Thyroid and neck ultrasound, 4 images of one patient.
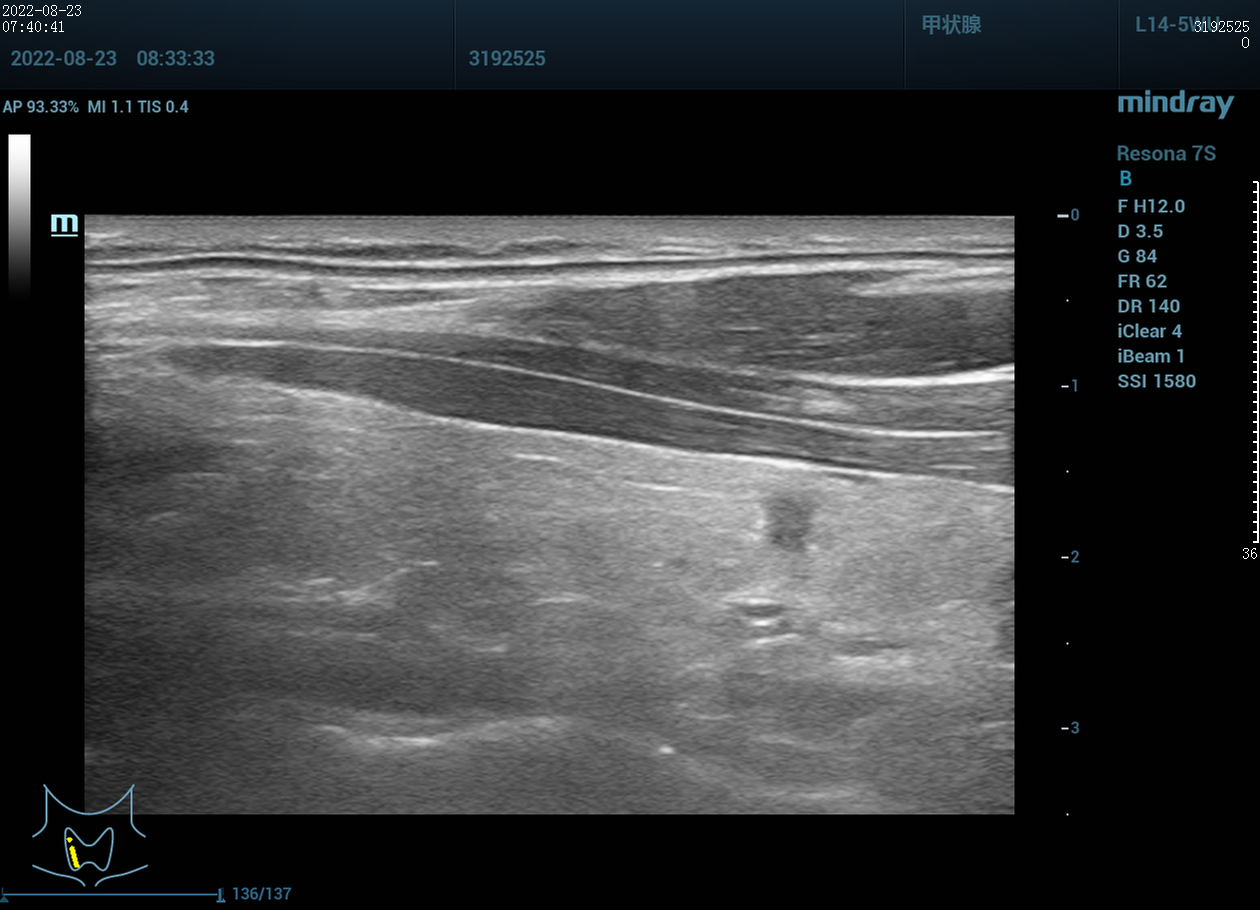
Image 1: B-mode, longitudinal.
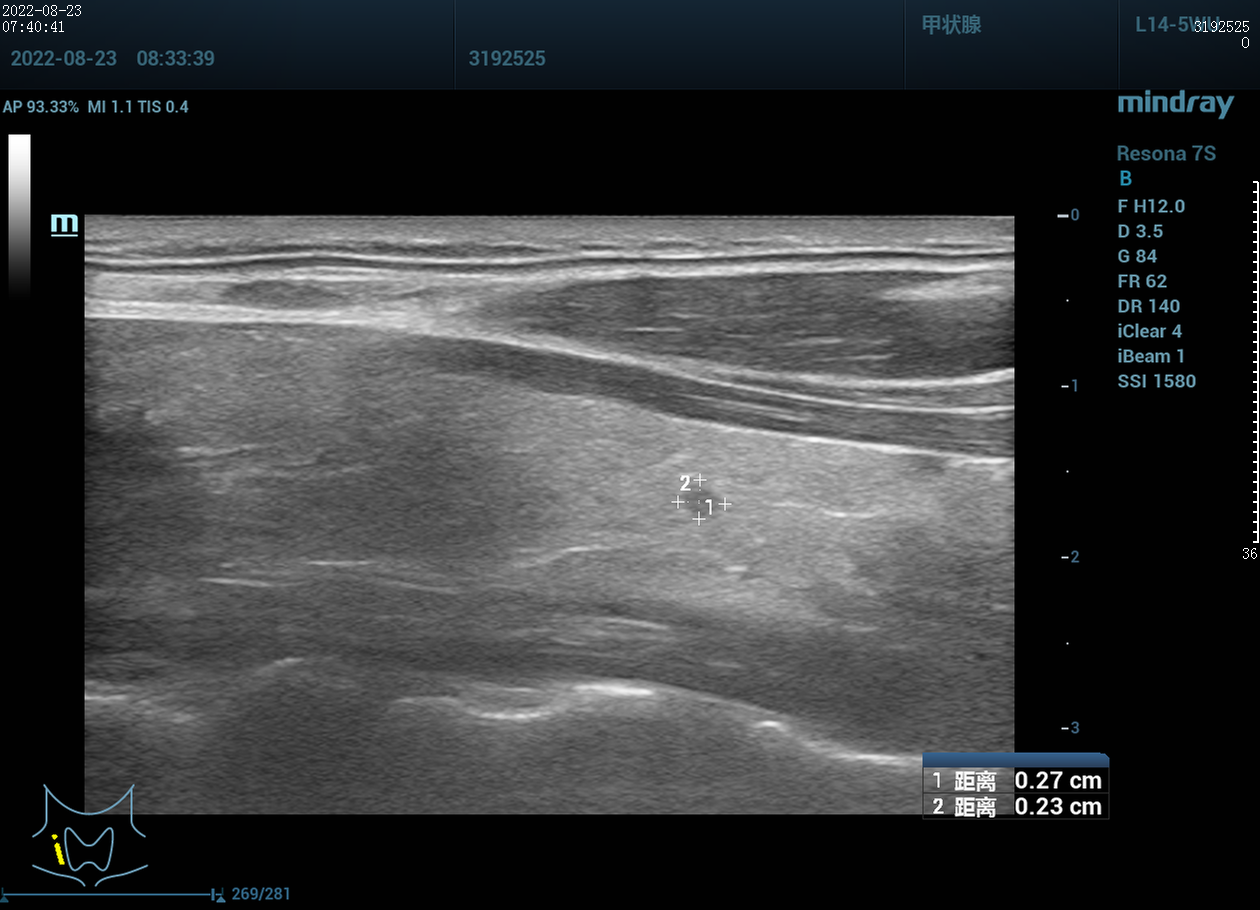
Image 2: B-mode, longitudinal, calipers placed.
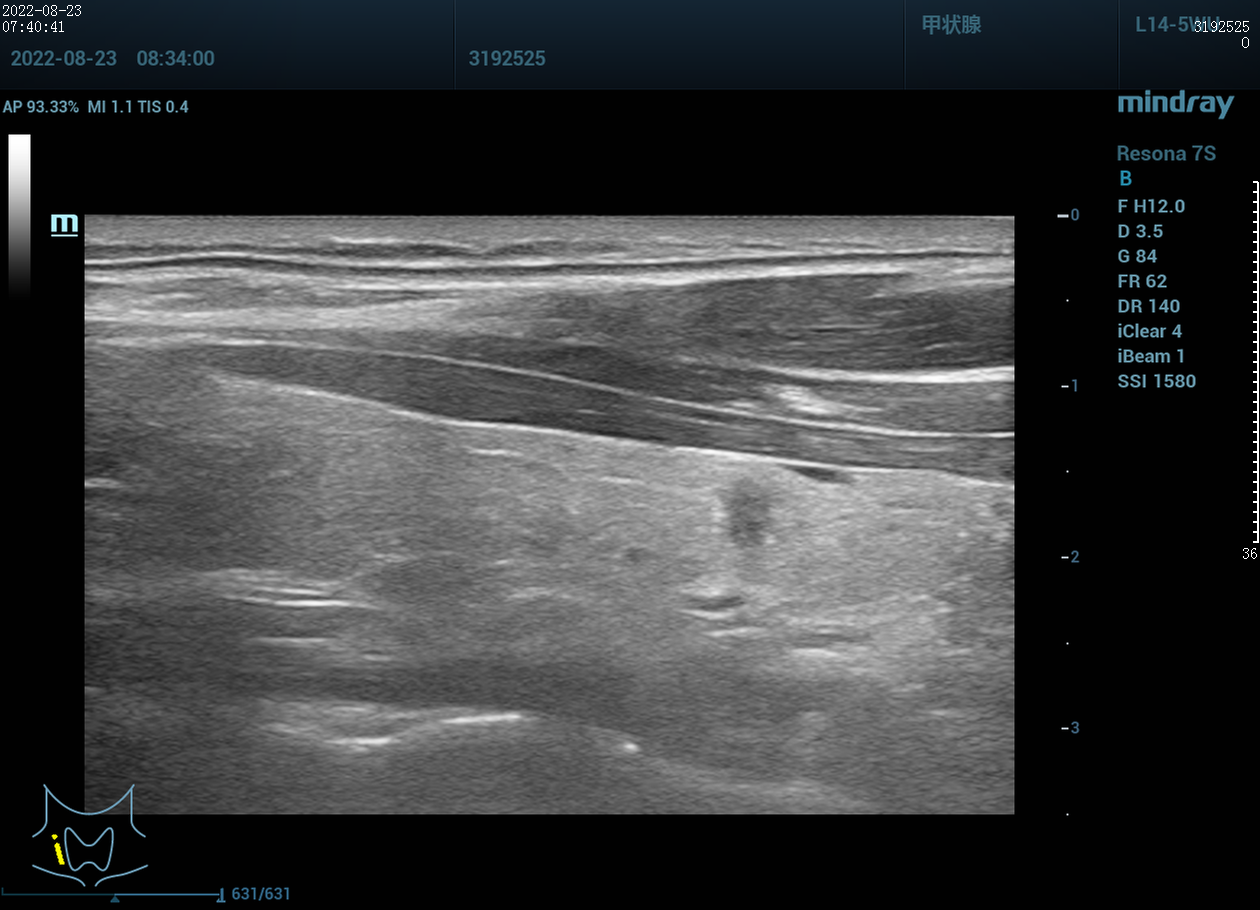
Image 3: B-mode, longitudinal.
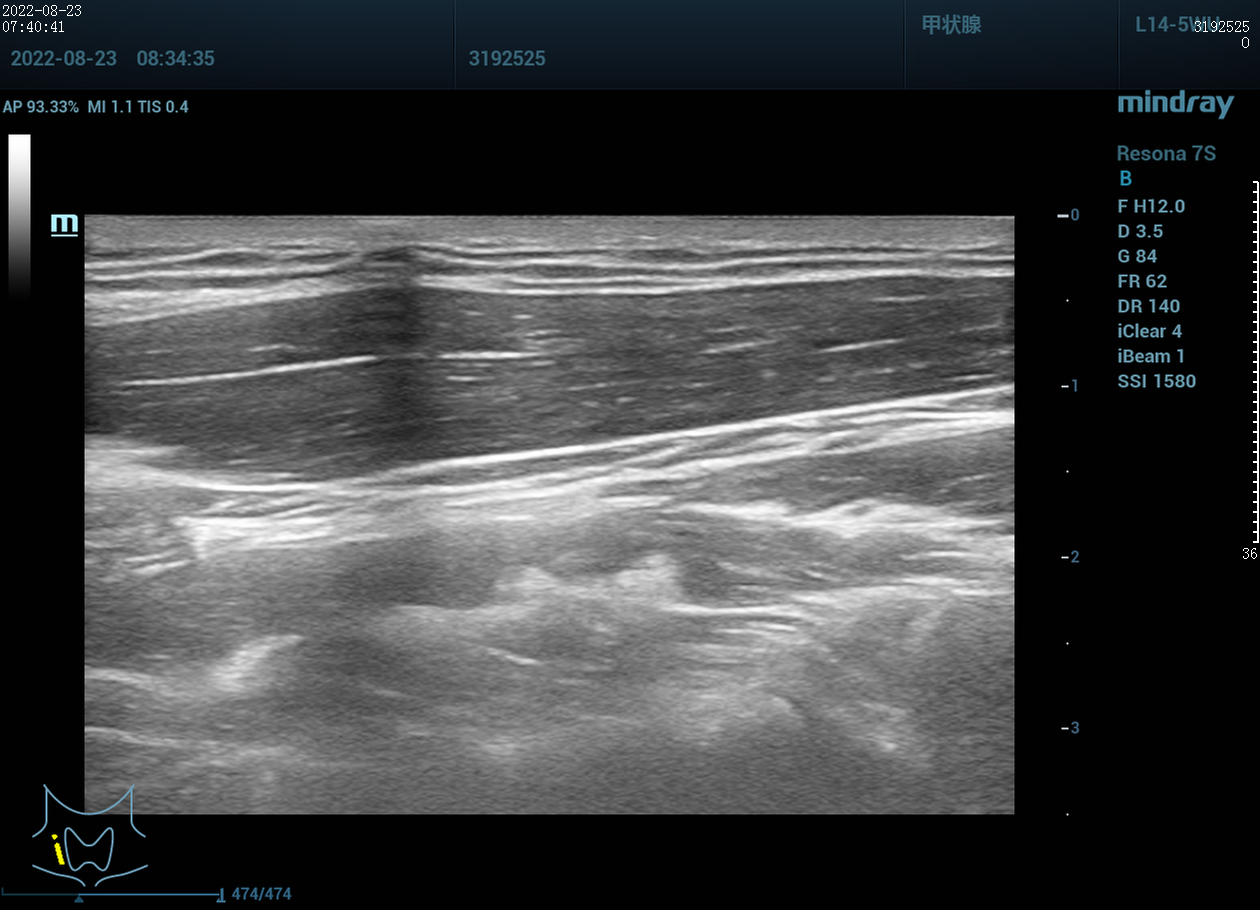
Image 4: B-mode.
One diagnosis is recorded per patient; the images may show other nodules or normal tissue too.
The thyroid tissue removed at surgery was malignant on histology.